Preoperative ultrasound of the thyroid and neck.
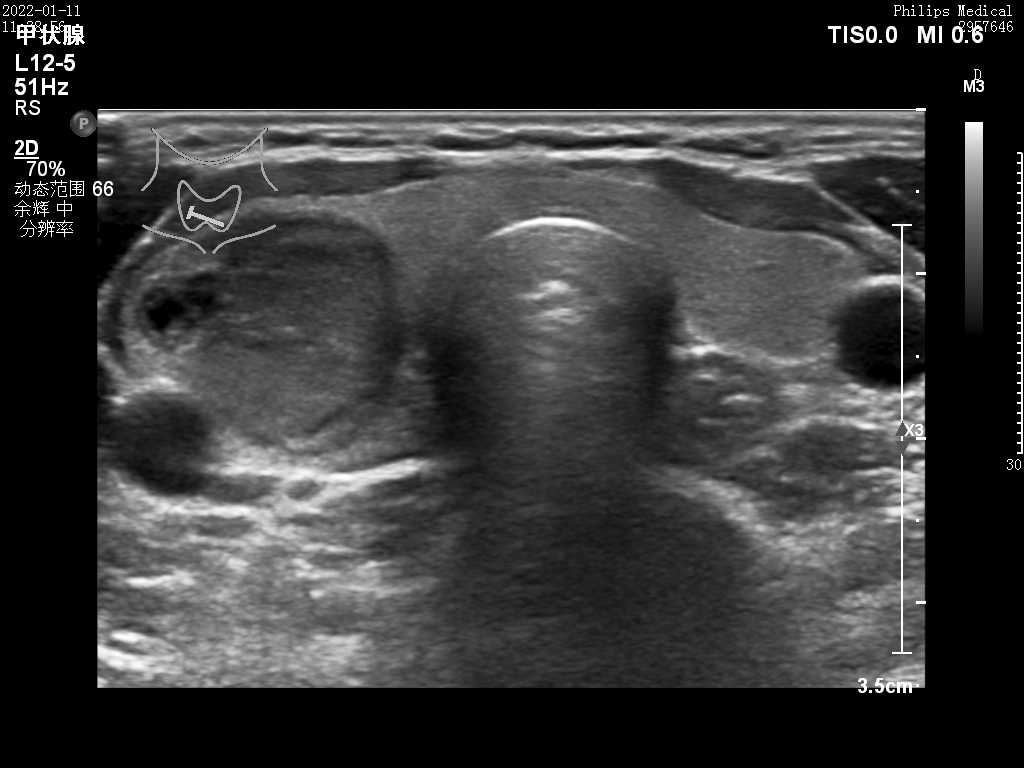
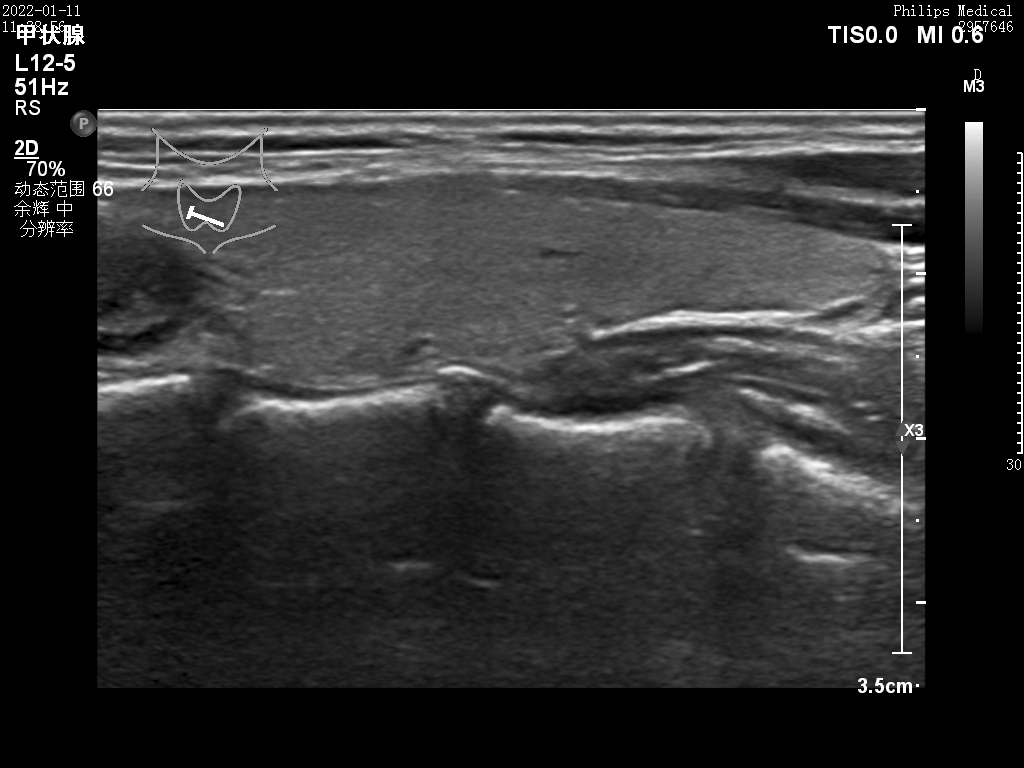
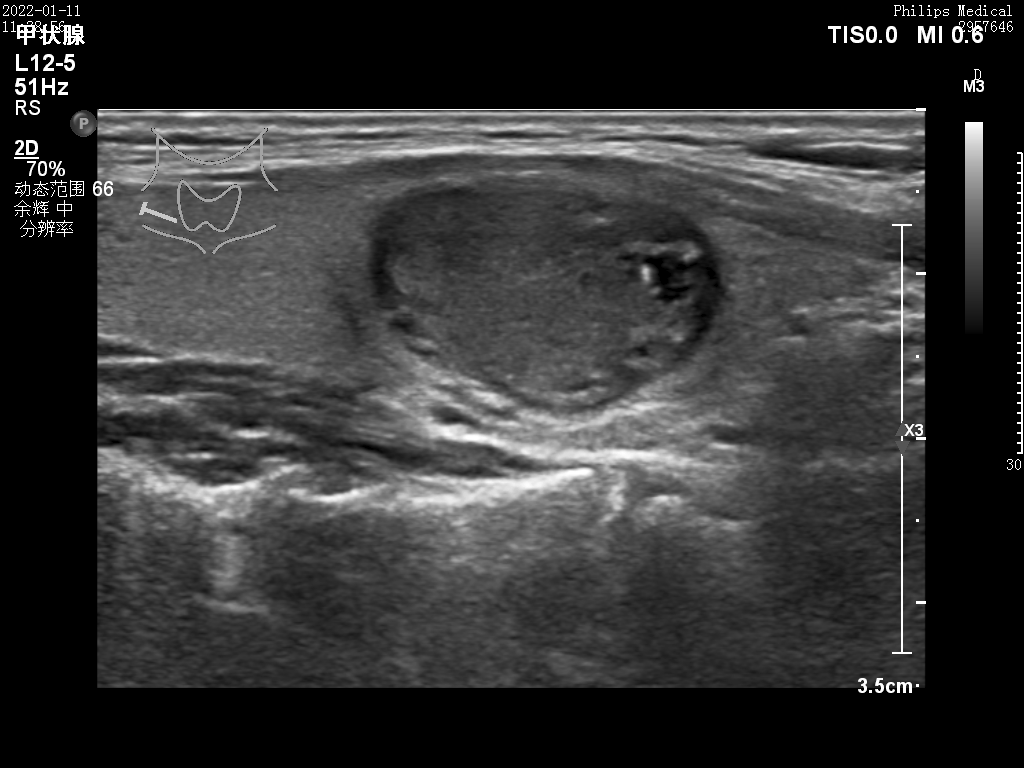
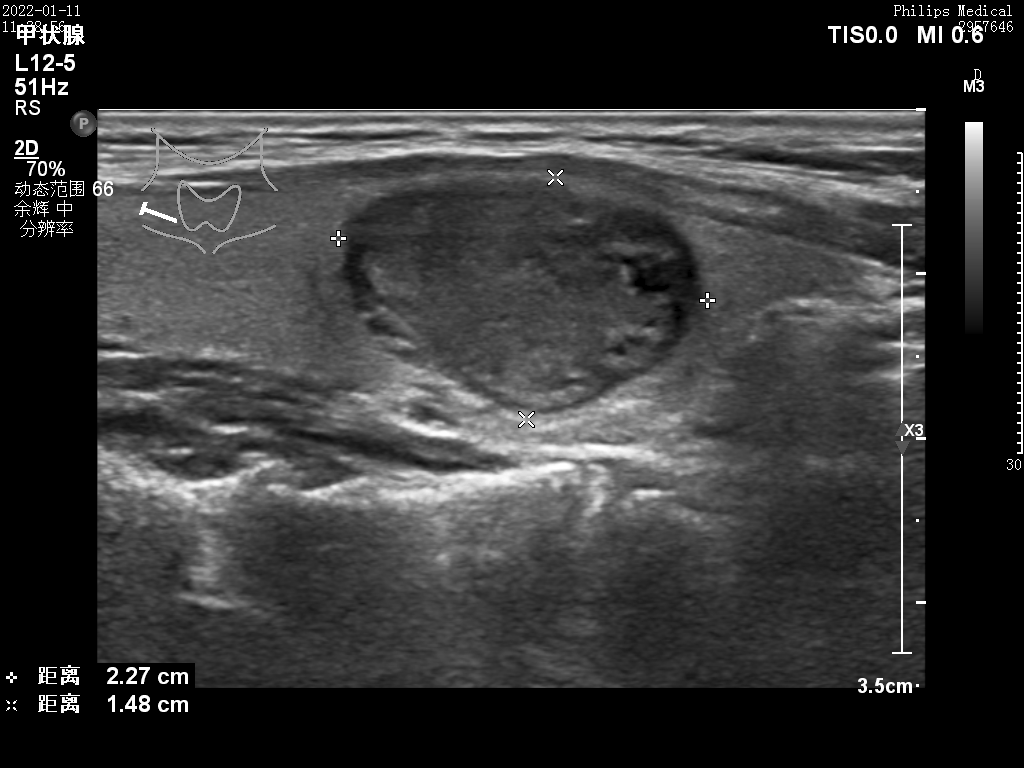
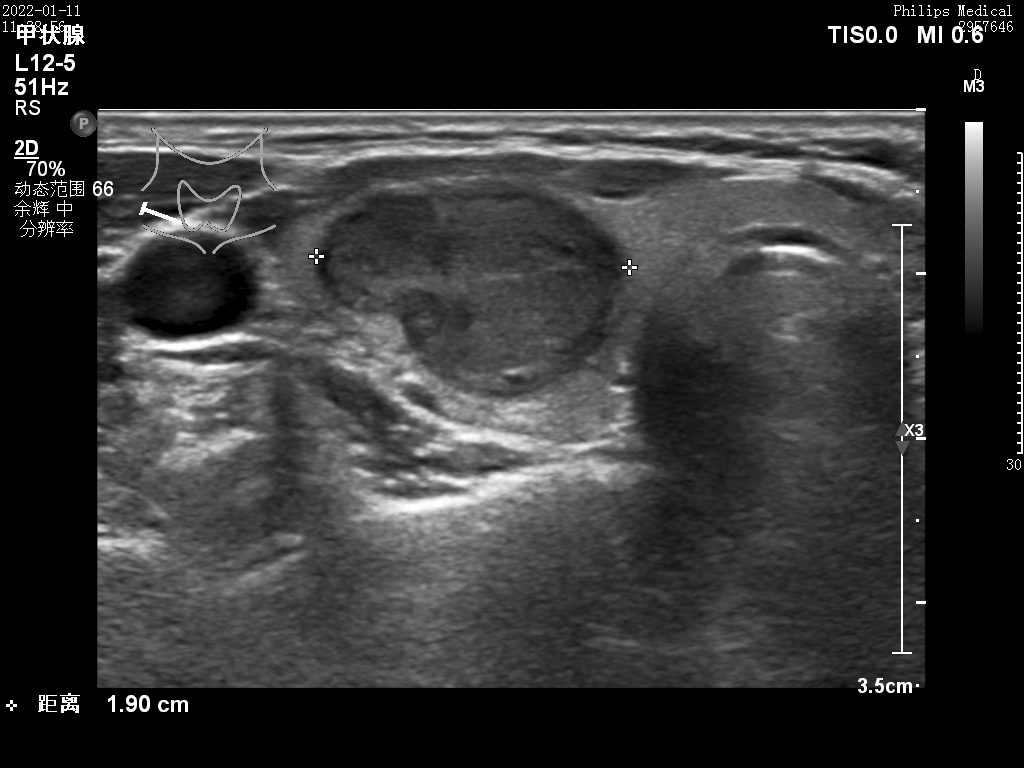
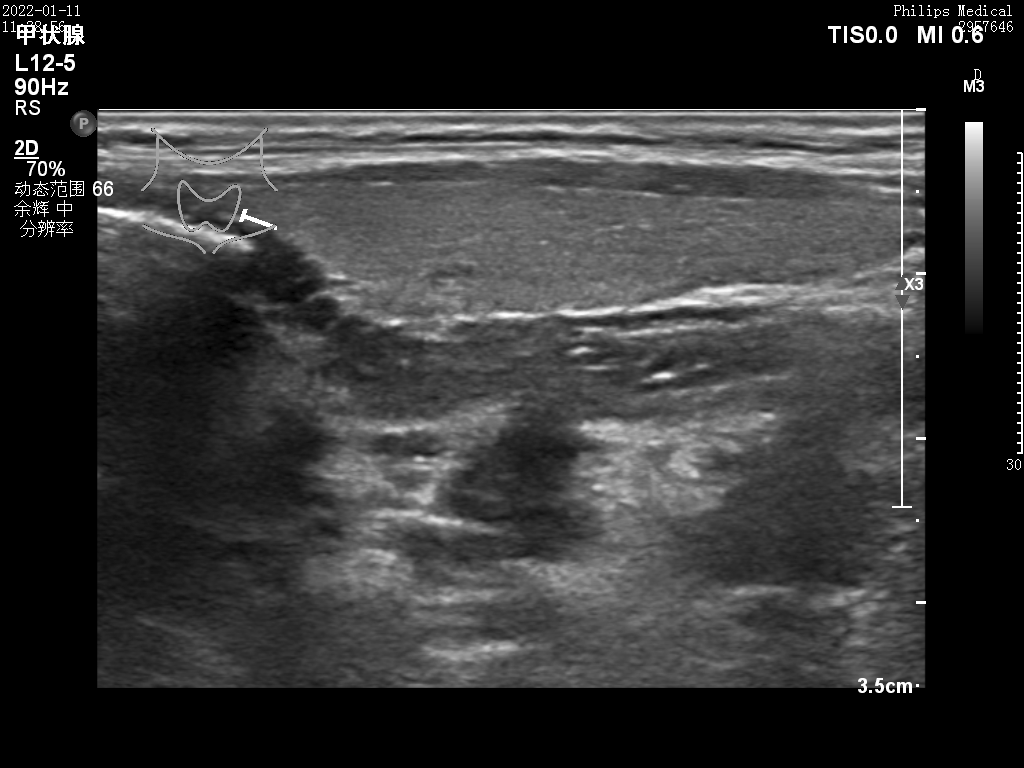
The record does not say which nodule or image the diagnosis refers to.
{"images": [{"image": 1, "mode": "B-mode", "plane": "transverse", "calipers": false}, {"image": 2, "mode": "B-mode", "plane": null, "calipers": false}, {"image": 3, "mode": "B-mode", "plane": null, "calipers": false}, {"image": 4, "mode": "B-mode", "plane": null, "calipers": true}, {"image": 5, "mode": "B-mode", "plane": "transverse", "calipers": true}, {"image": 6, "mode": "B-mode", "plane": null, "calipers": false}], "surgical_pathology": "benign"}